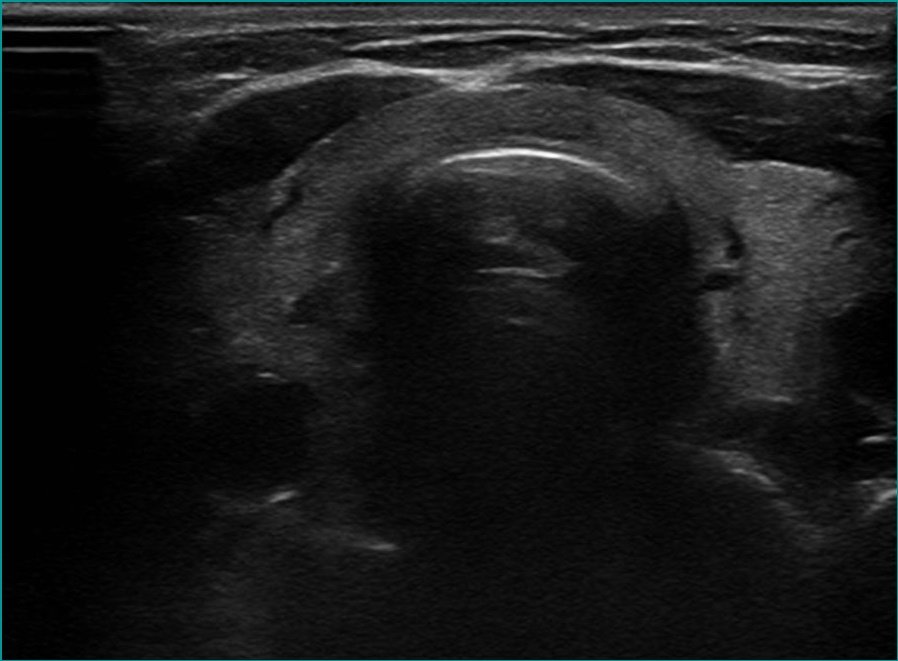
Ultrasound of the thyroid and neck.
Image 1: B-mode, transverse.
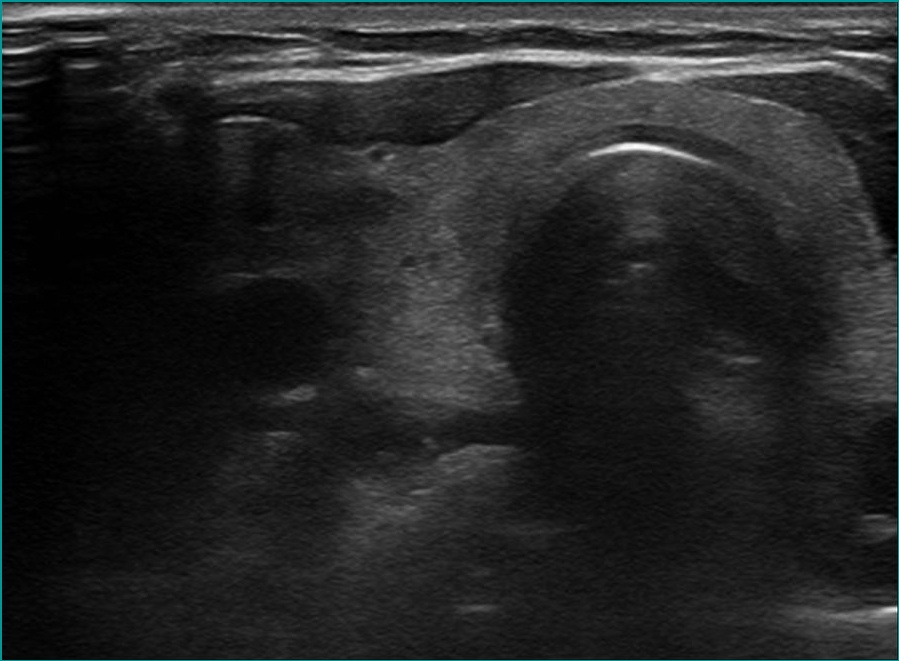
Image 2: B-mode, transverse.
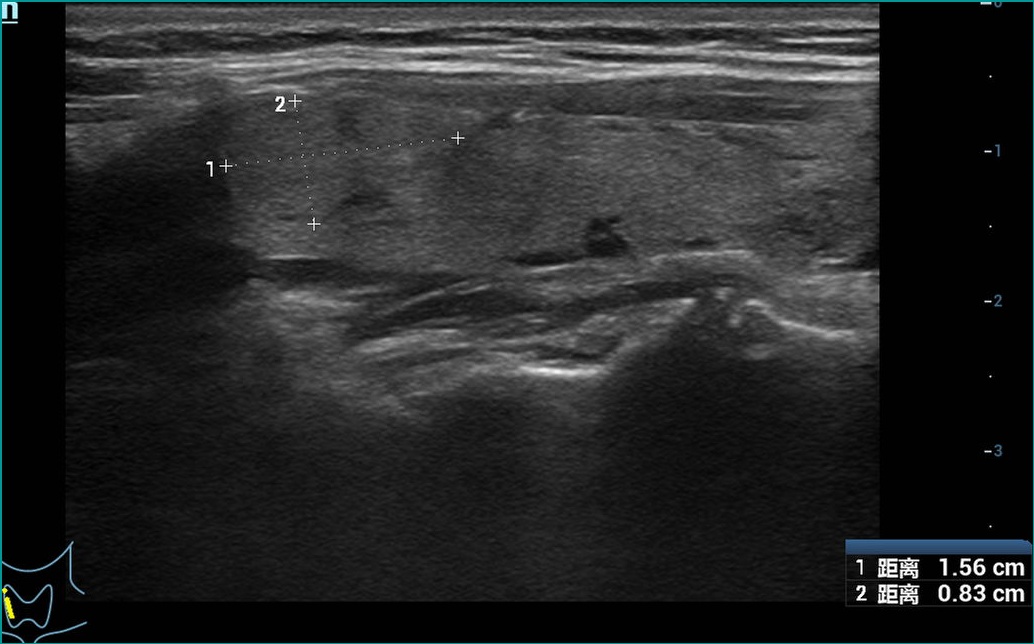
Image 3: B-mode, longitudinal, calipers placed.
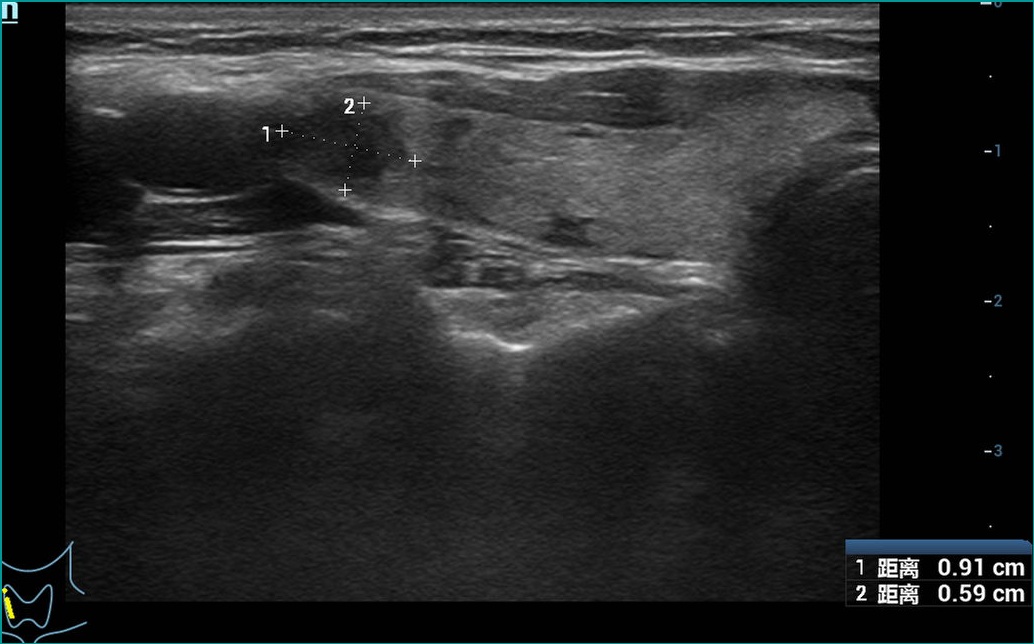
Image 4: B-mode, calipers placed.
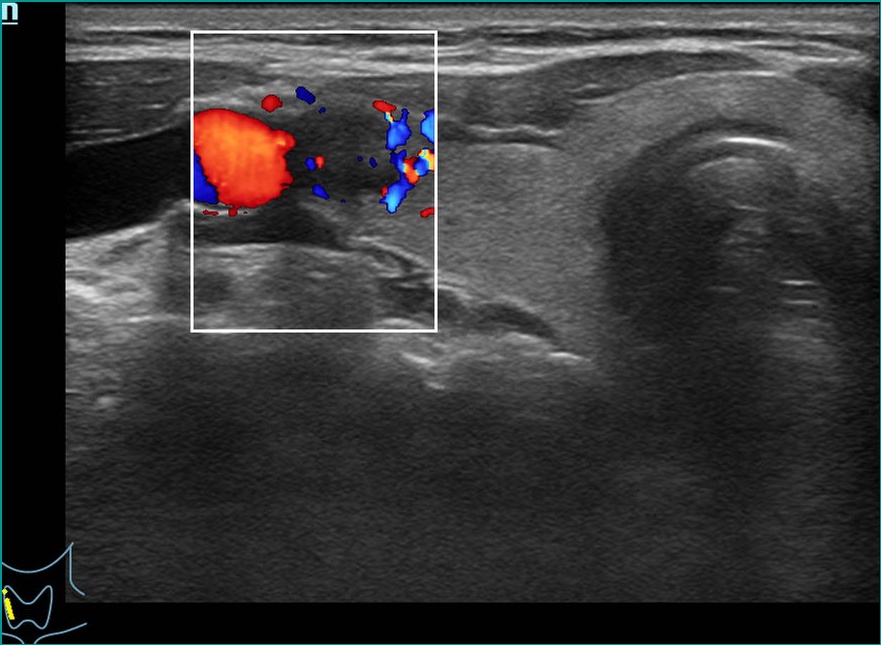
Image 5: Colour flow Doppler.
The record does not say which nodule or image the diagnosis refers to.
Pathology outcome: benign.